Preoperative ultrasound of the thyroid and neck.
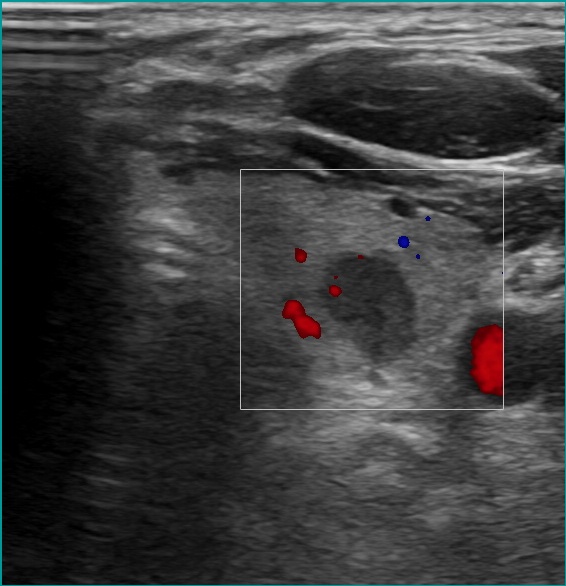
Image 1: Doppler, transverse.
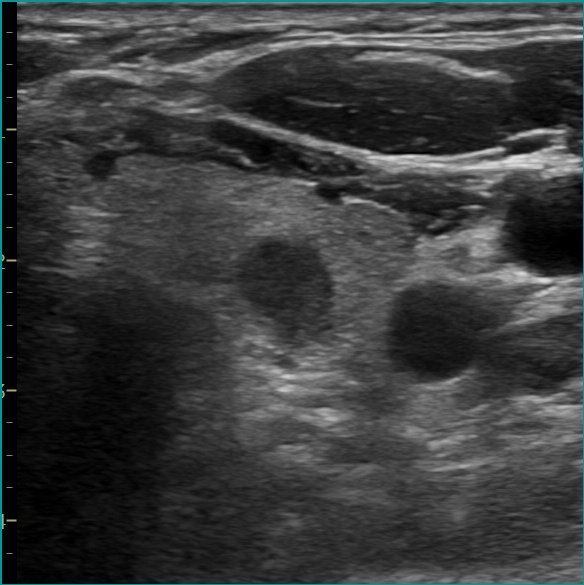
Image 2: Grey-scale, transverse.
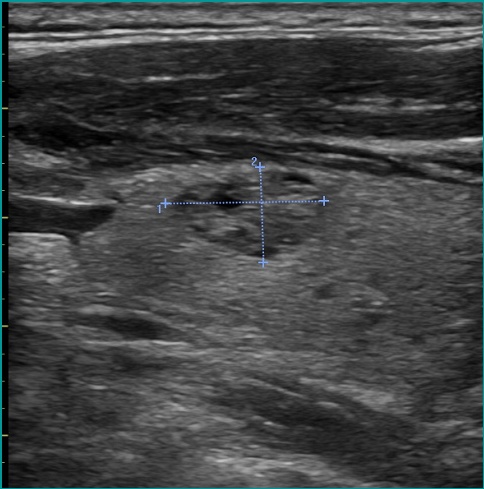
Image 3: Grey-scale, calipers placed.
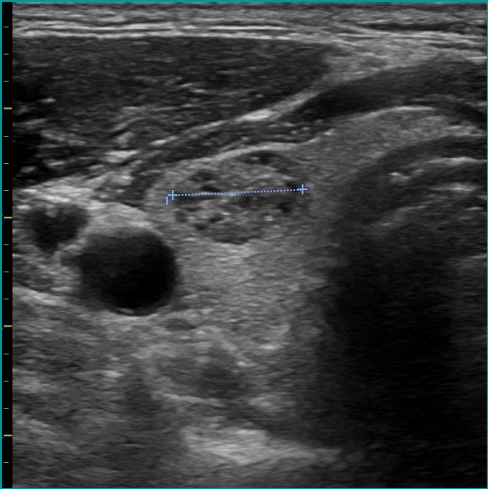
Image 4: Grey-scale, transverse, calipers placed.
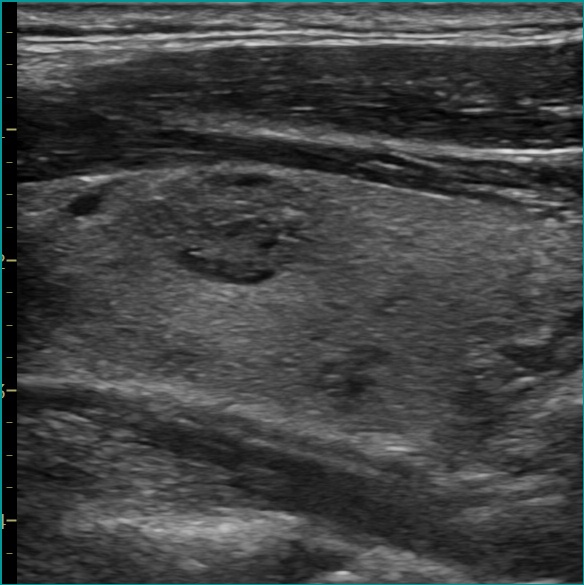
Image 5: Grey-scale, longitudinal.
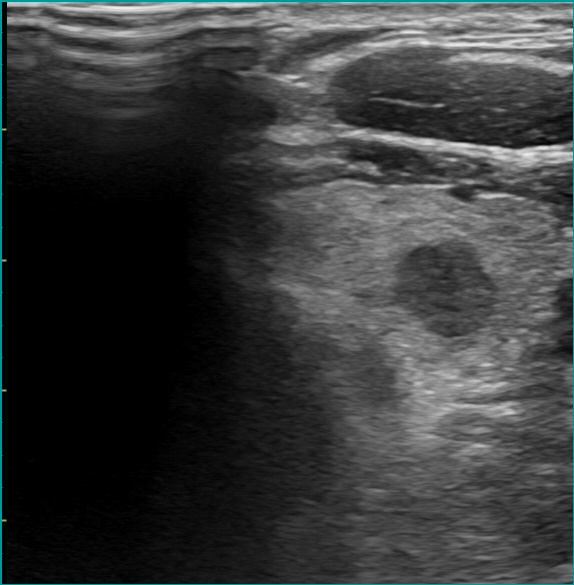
Image 6: Grey-scale, transverse.
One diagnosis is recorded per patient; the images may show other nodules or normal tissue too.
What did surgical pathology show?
Malignant.